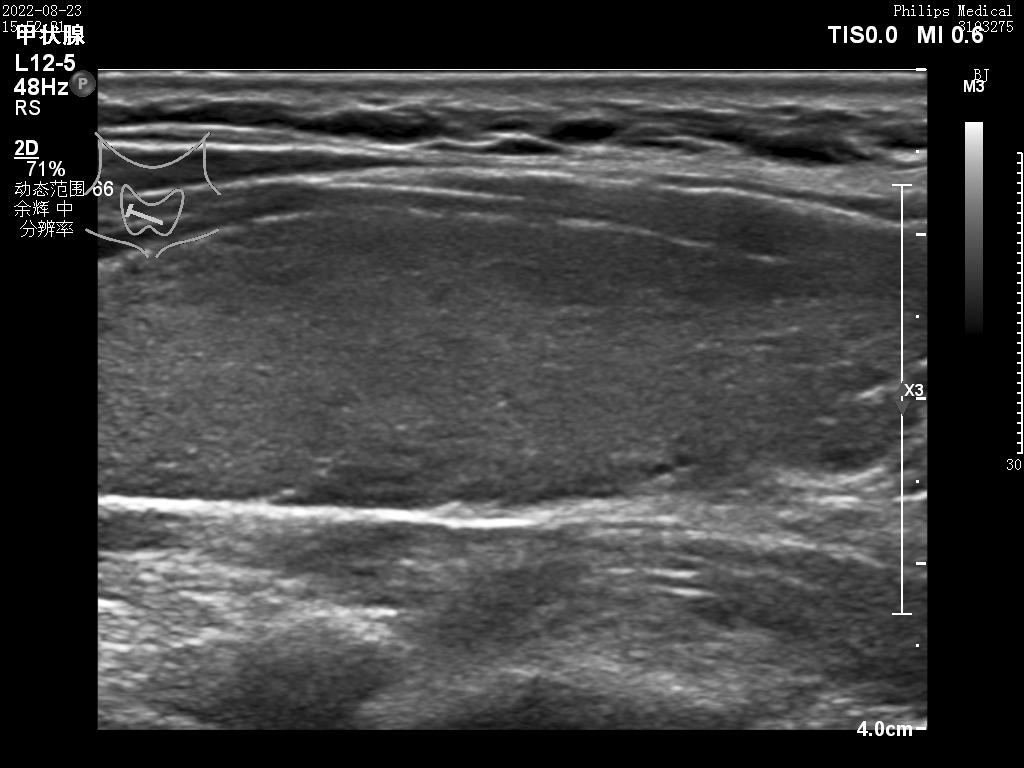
Thyroid ultrasound examination.
Image 1: B-mode, longitudinal.
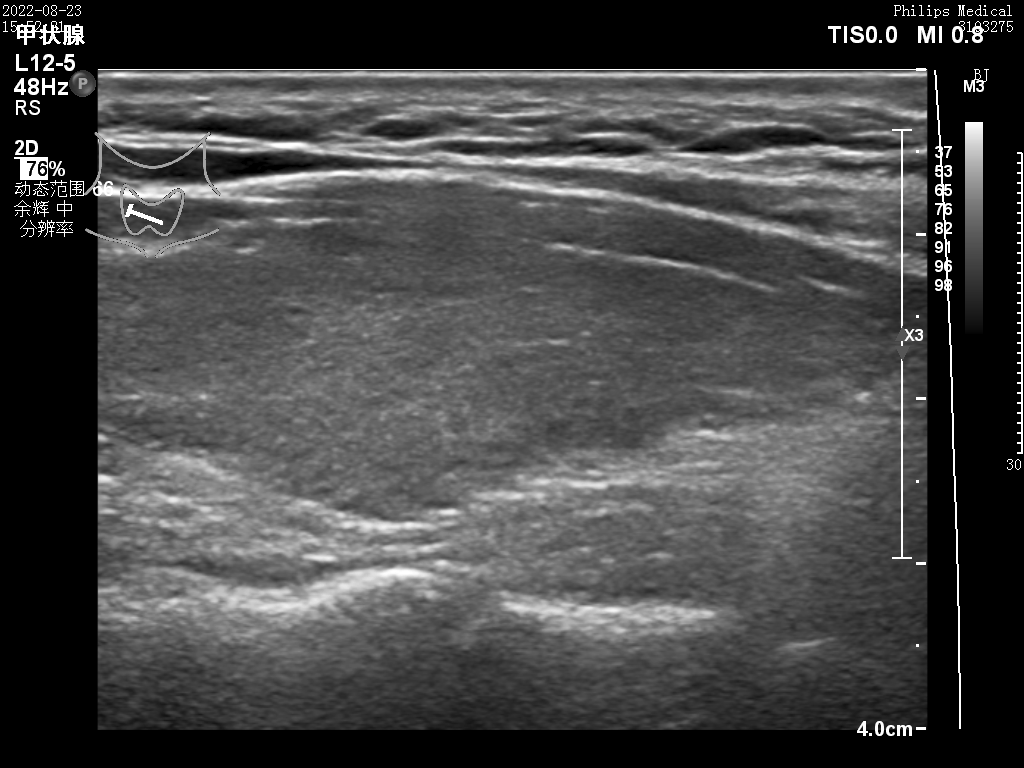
Image 2: B-mode.
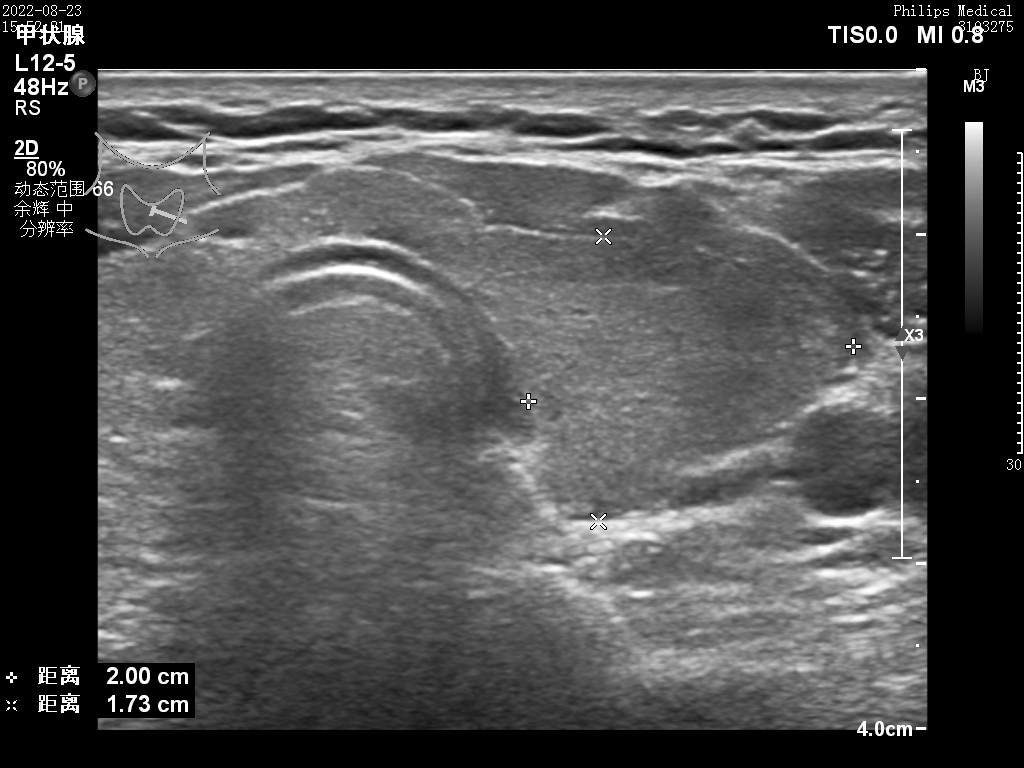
Image 3: B-mode, transverse, calipers placed.
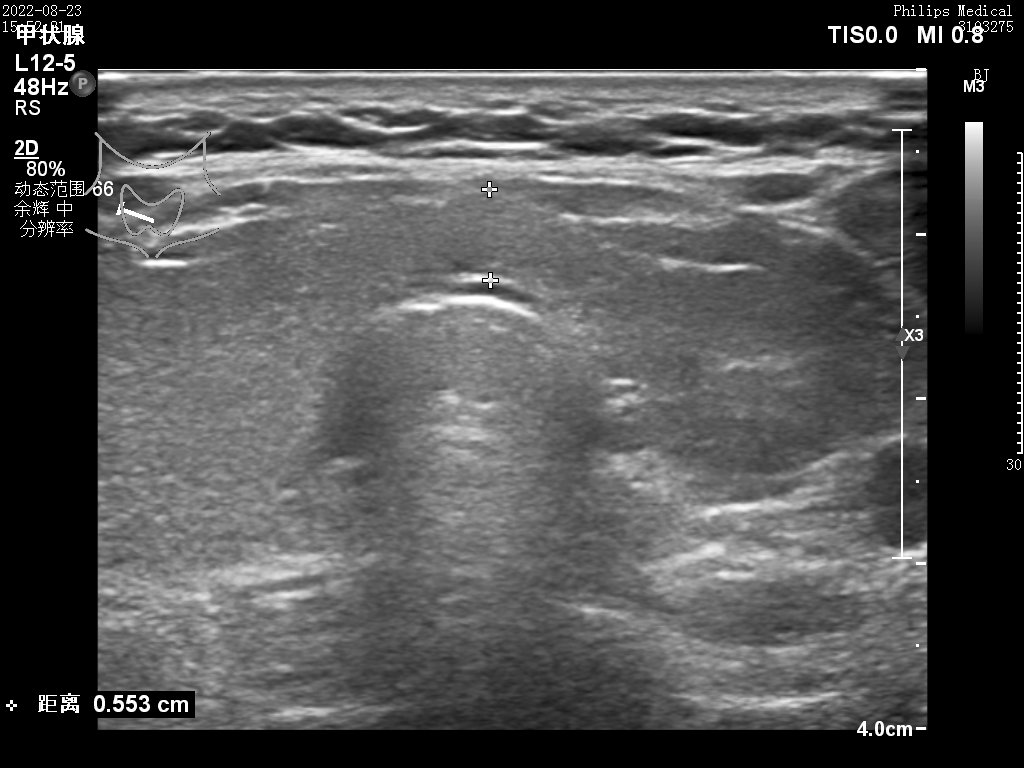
Image 4: B-mode, transverse, calipers placed.
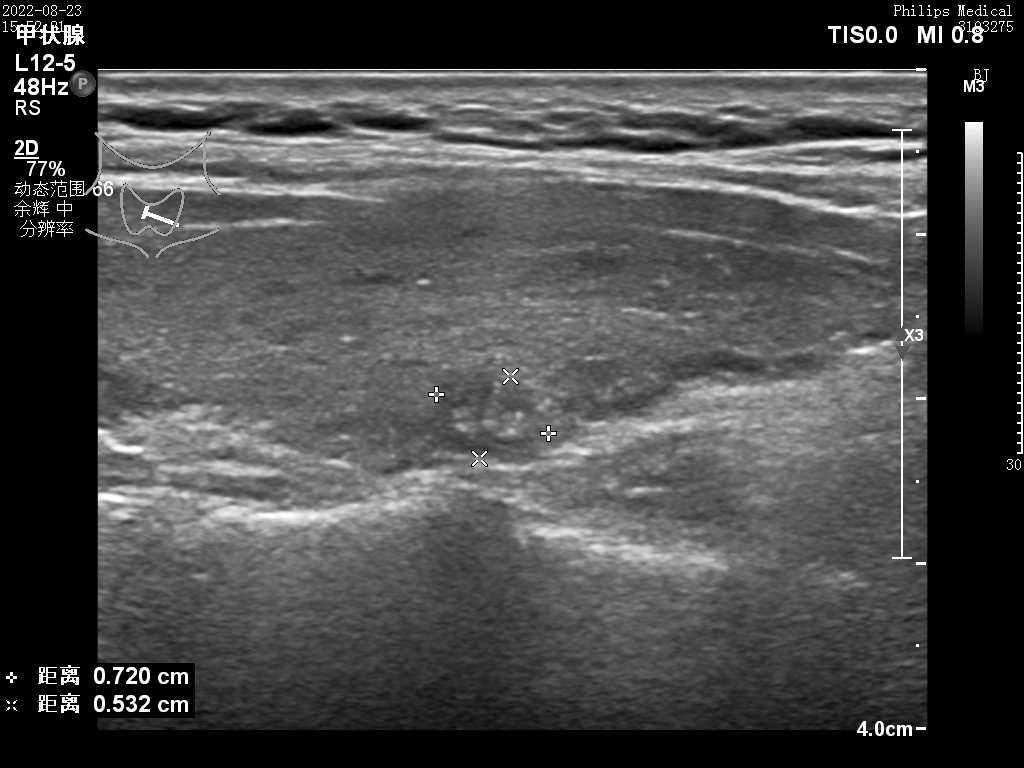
Image 5: B-mode, longitudinal, calipers placed.
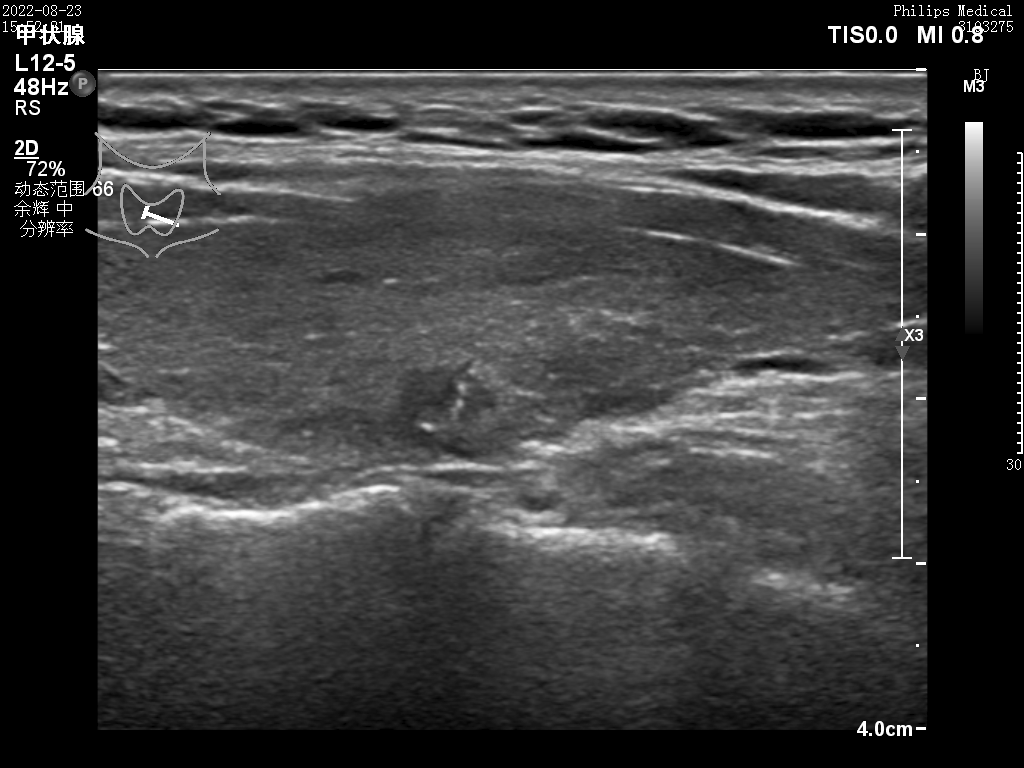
Image 6: B-mode.
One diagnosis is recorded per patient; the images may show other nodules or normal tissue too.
Pathology after thyroid surgery: malignant.